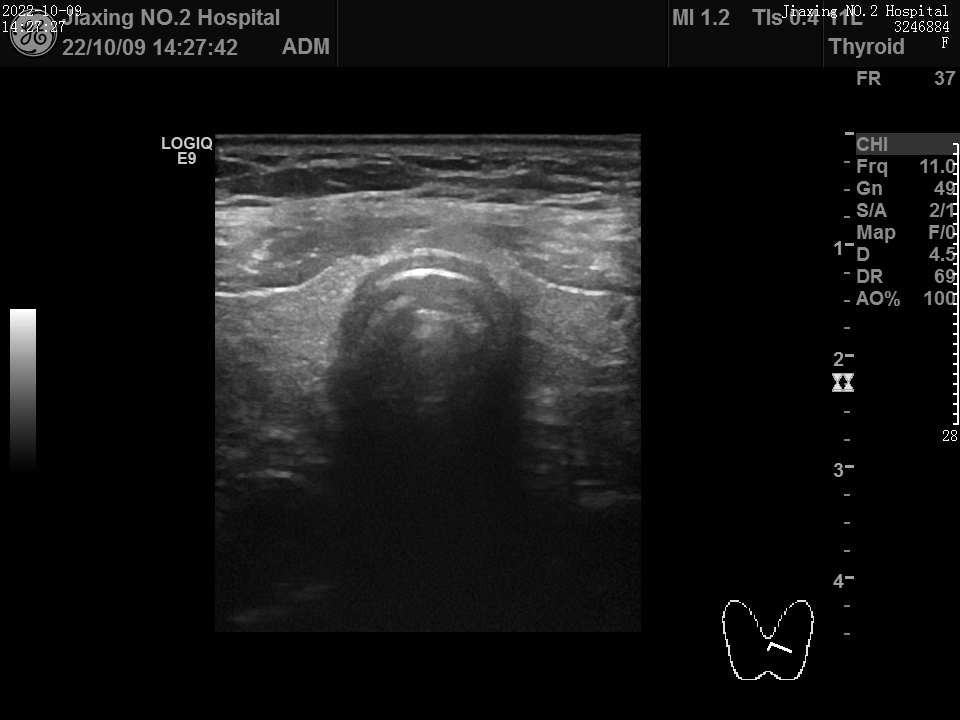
Ultrasound of the thyroid and neck.
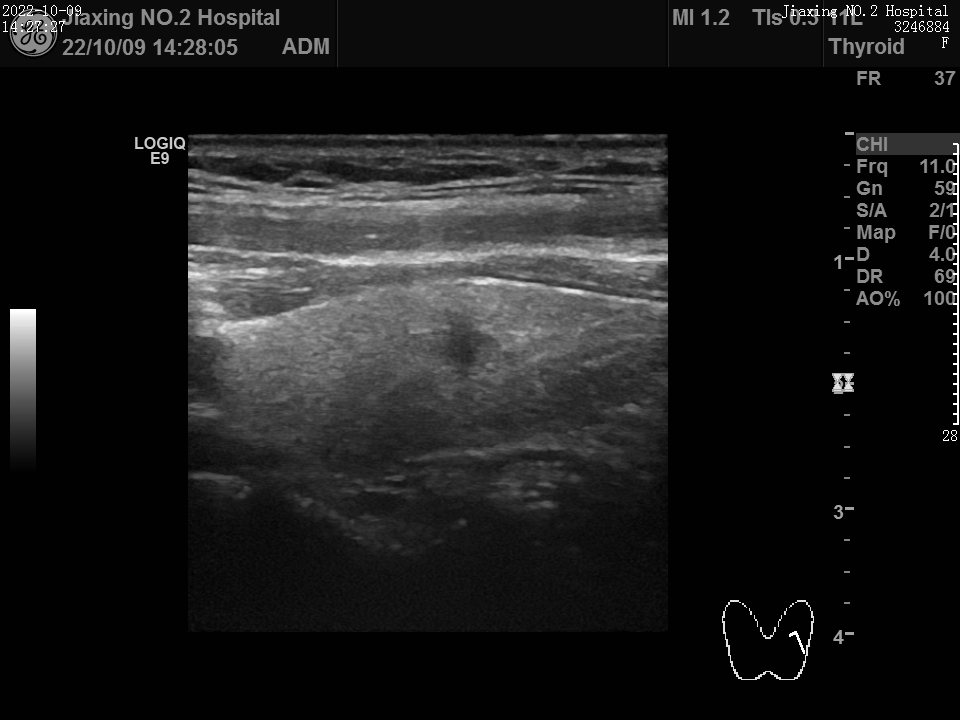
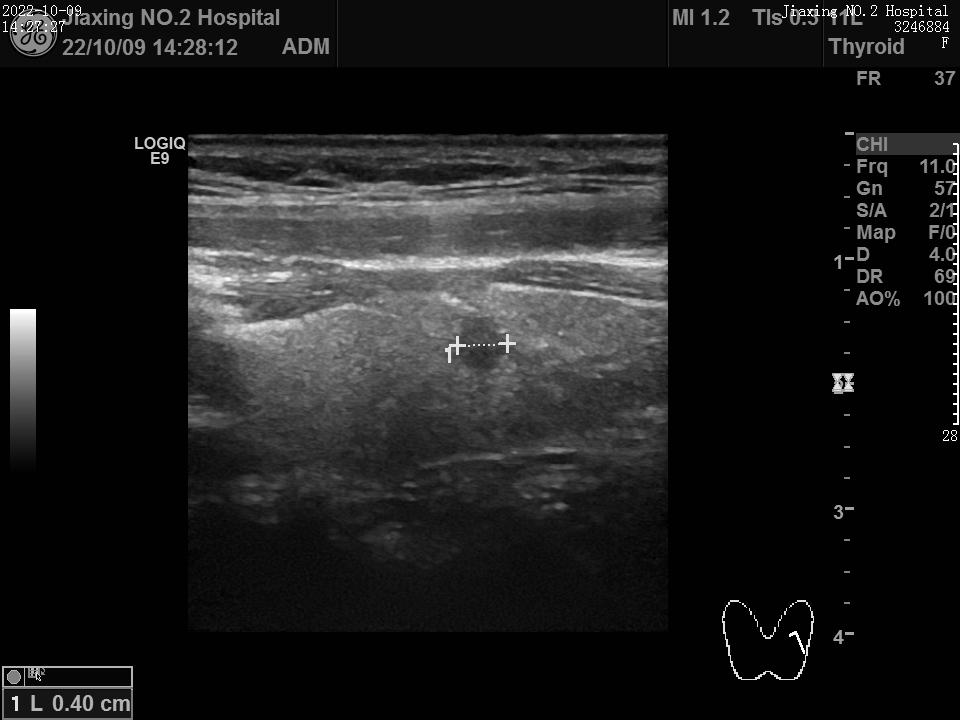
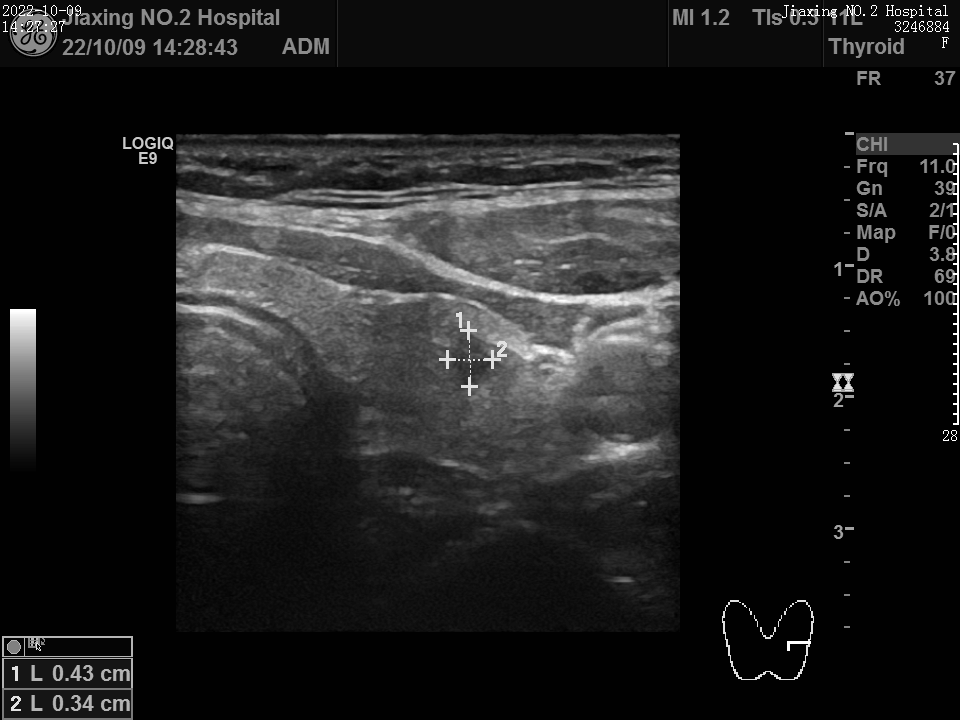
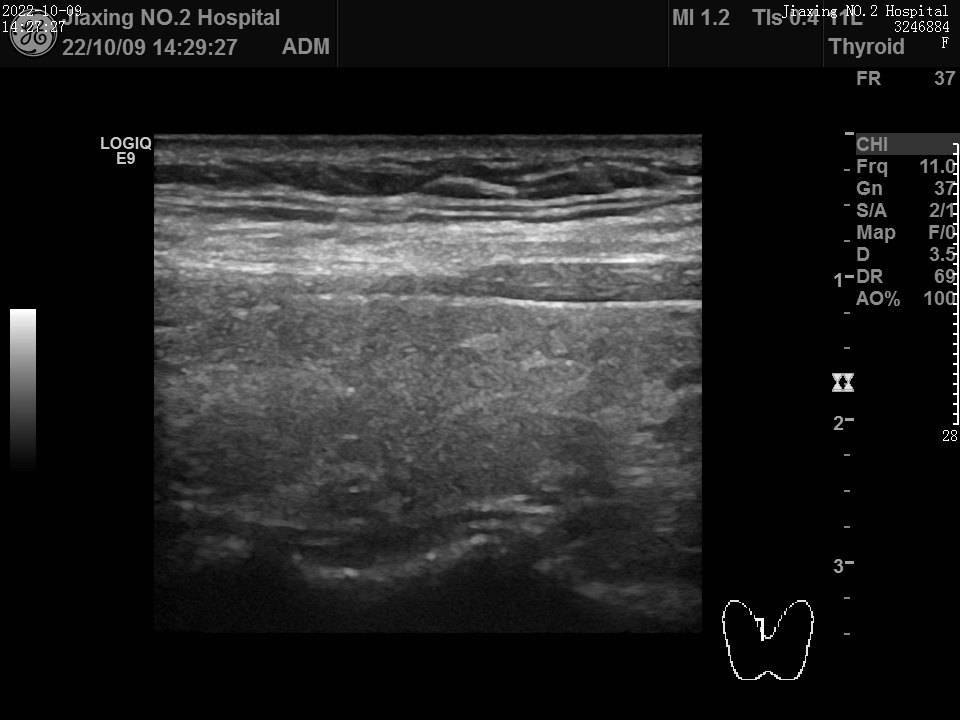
B-mode: all images. Transverse: images 1 and 4. Longitudinal: images 2 and 3. Calipers on images 3 and 4.
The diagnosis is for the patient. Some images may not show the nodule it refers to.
Pathology after thyroid surgery: malignant.